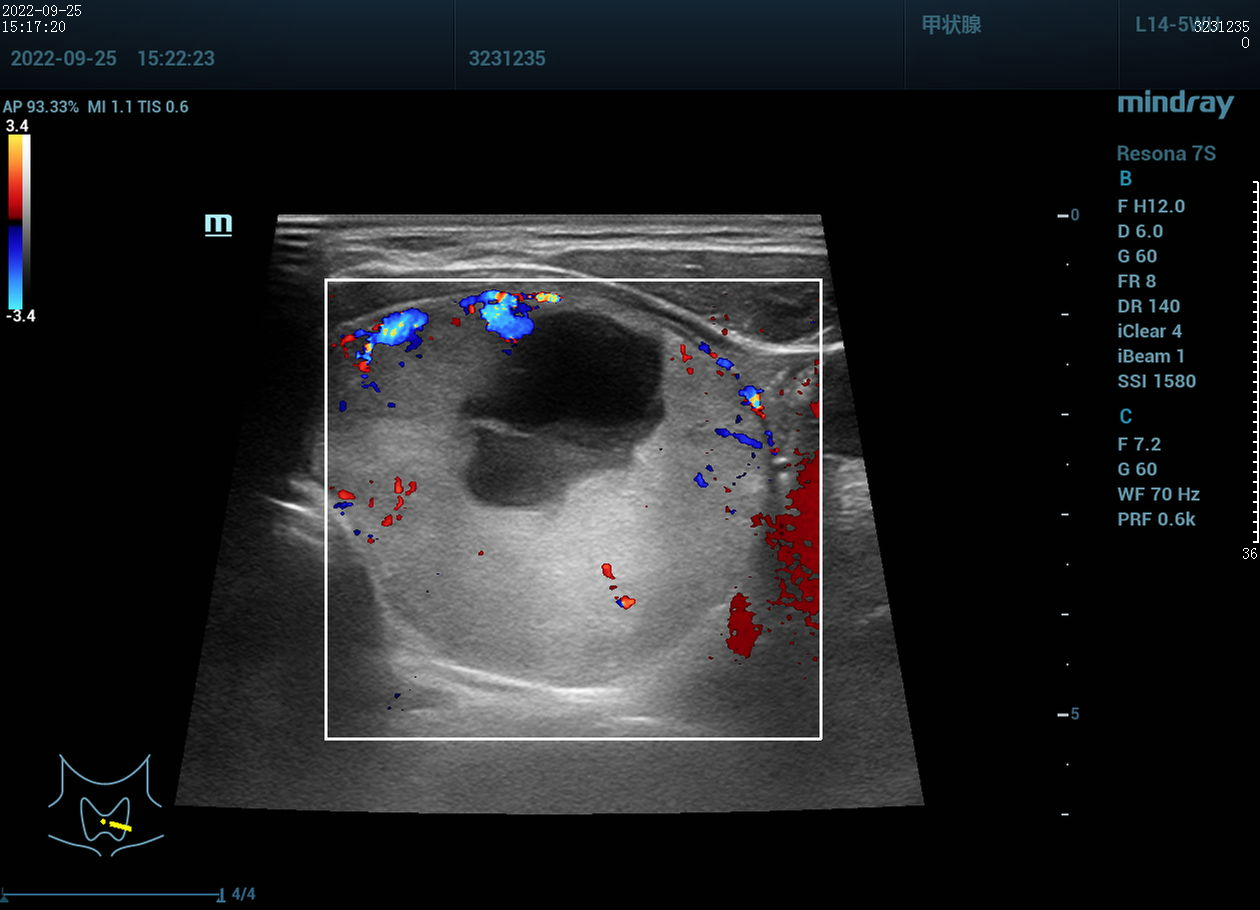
Thyroid and neck sonography.
Image 1: Colour flow Doppler.
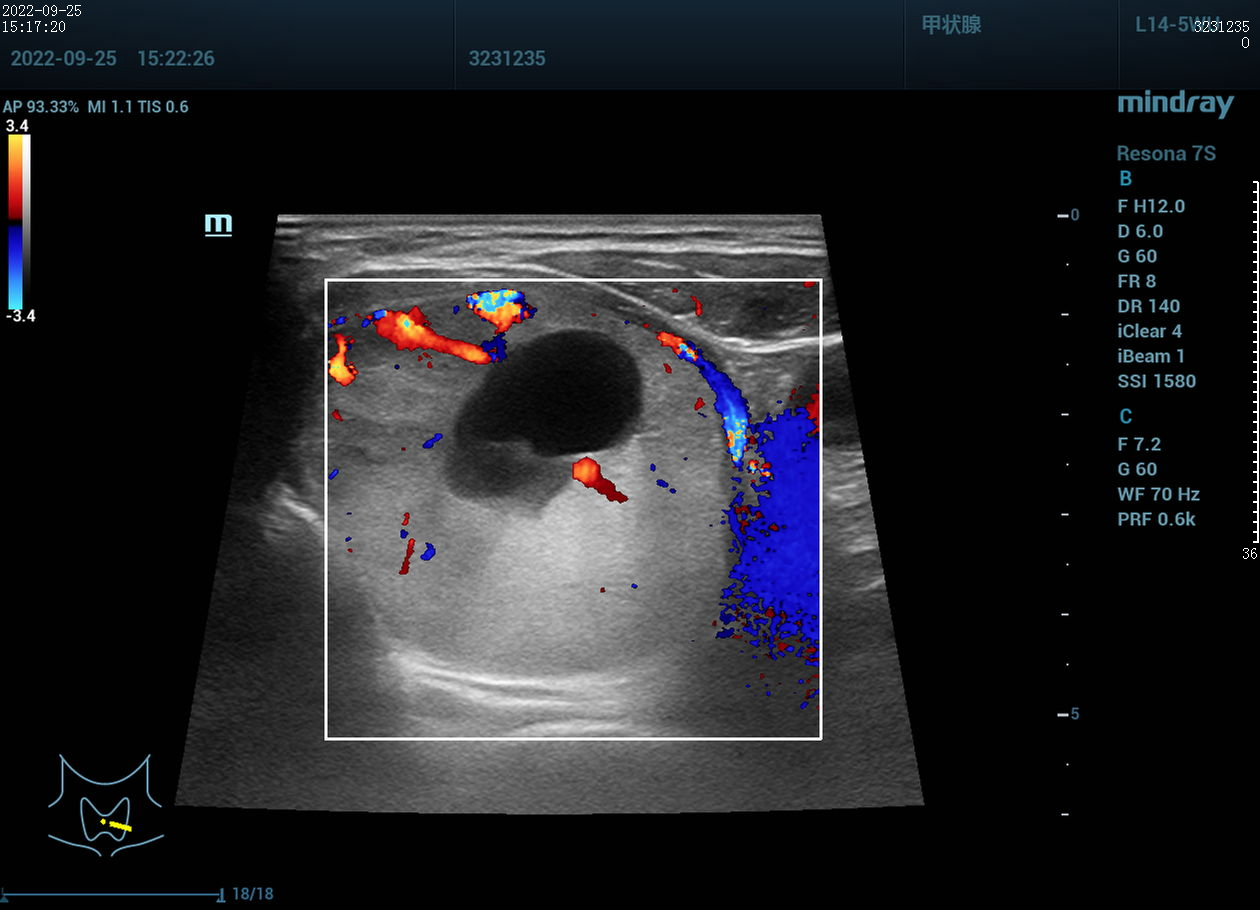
Image 2: Colour flow Doppler.
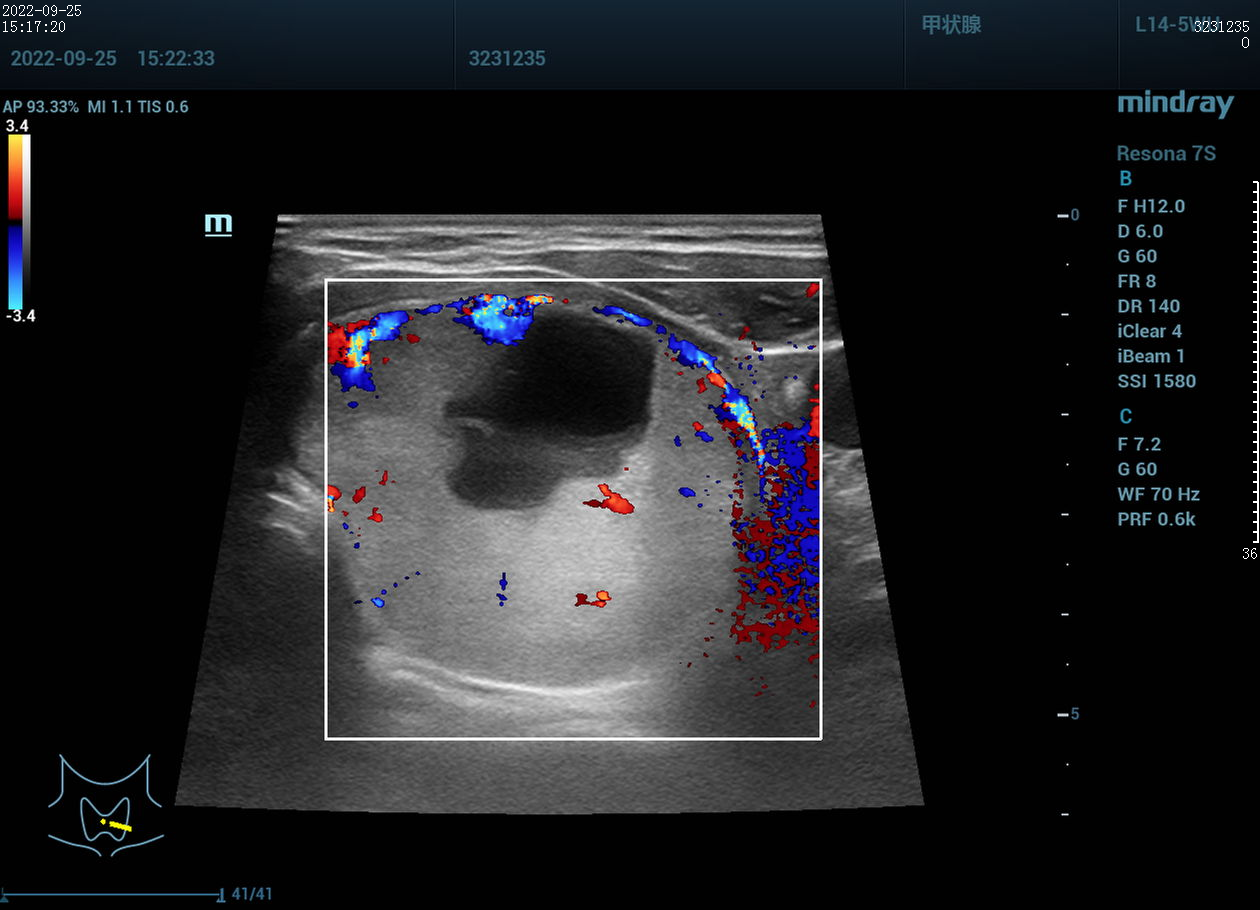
Image 3: Colour flow Doppler, transverse.
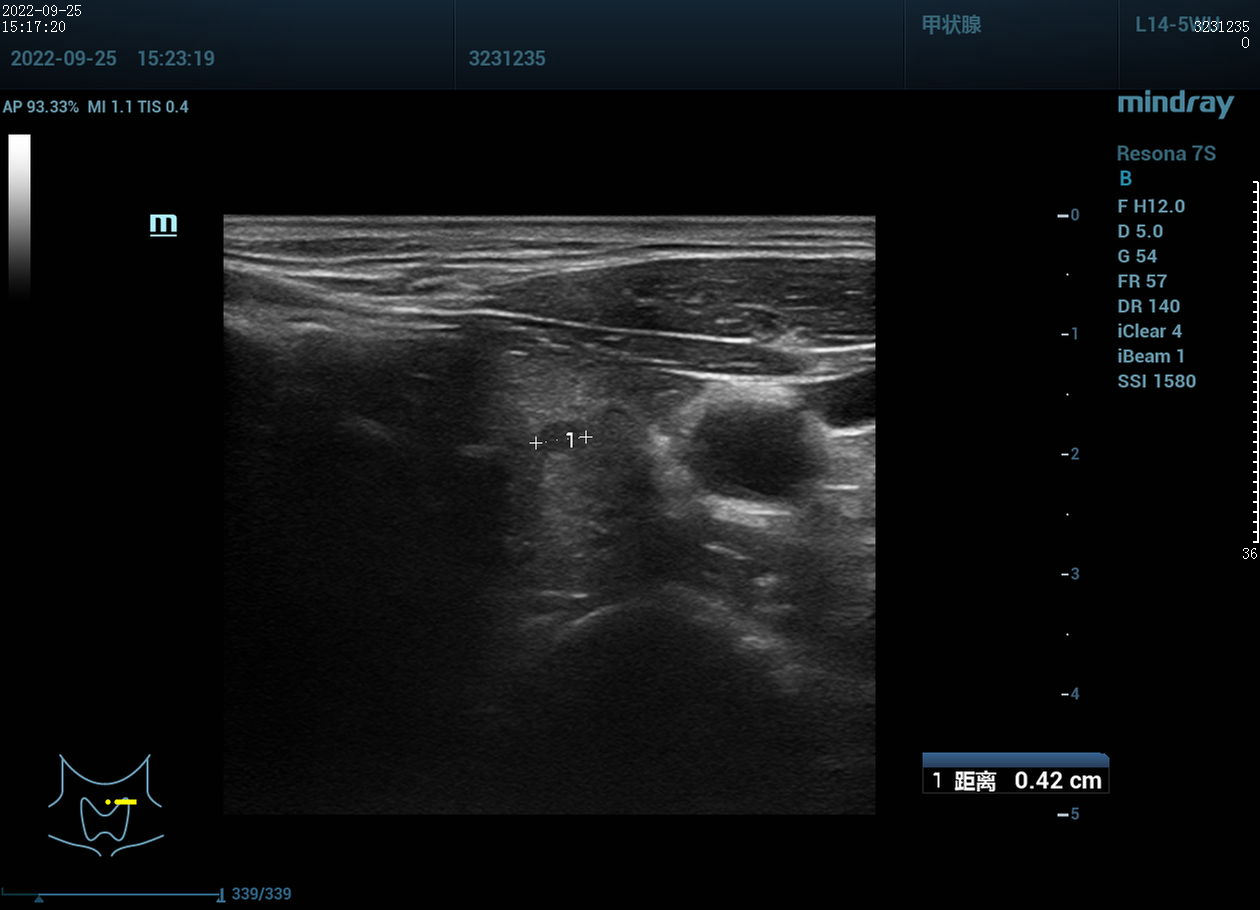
Image 4: B-mode, transverse, calipers placed.
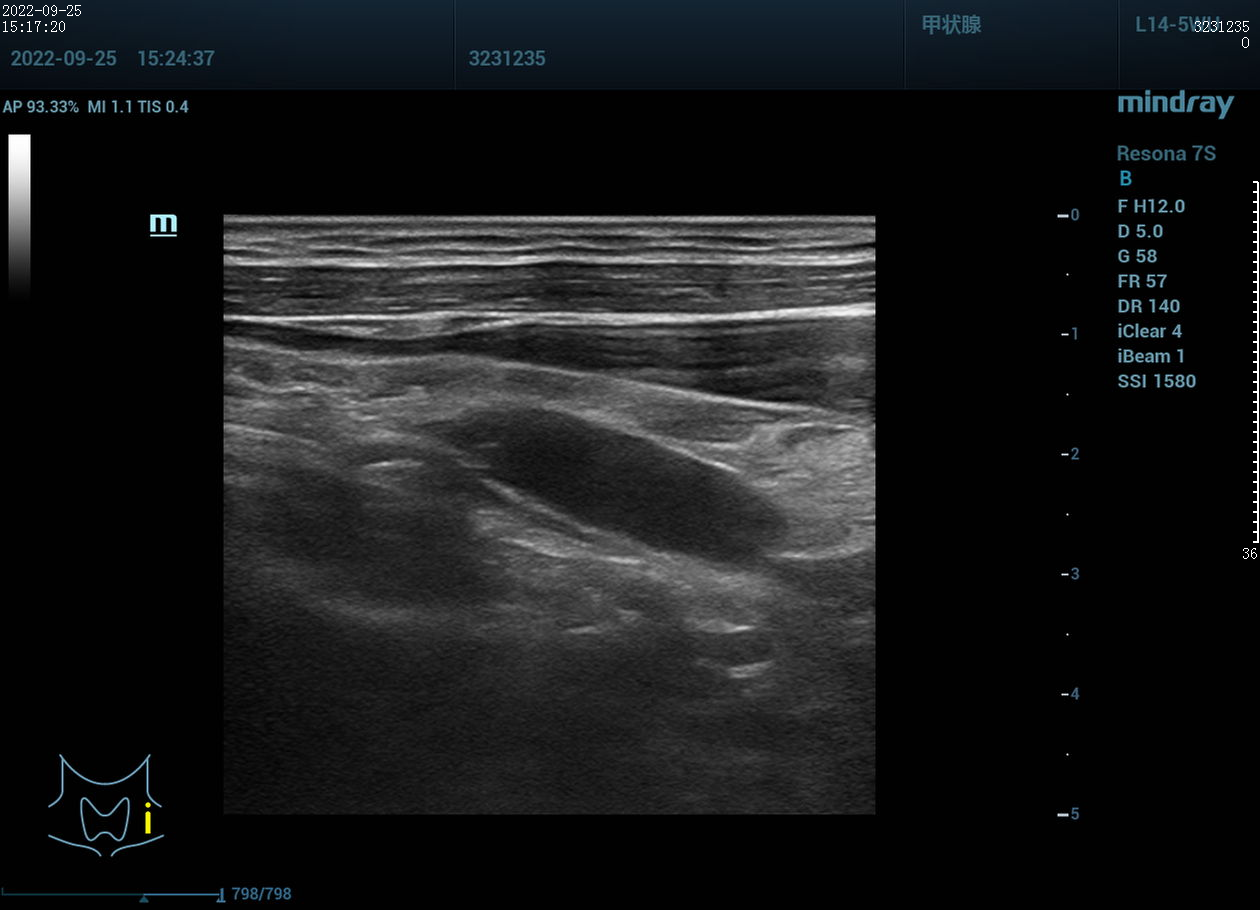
Image 5: B-mode.
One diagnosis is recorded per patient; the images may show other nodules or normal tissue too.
The thyroid tissue removed at surgery was malignant on histology.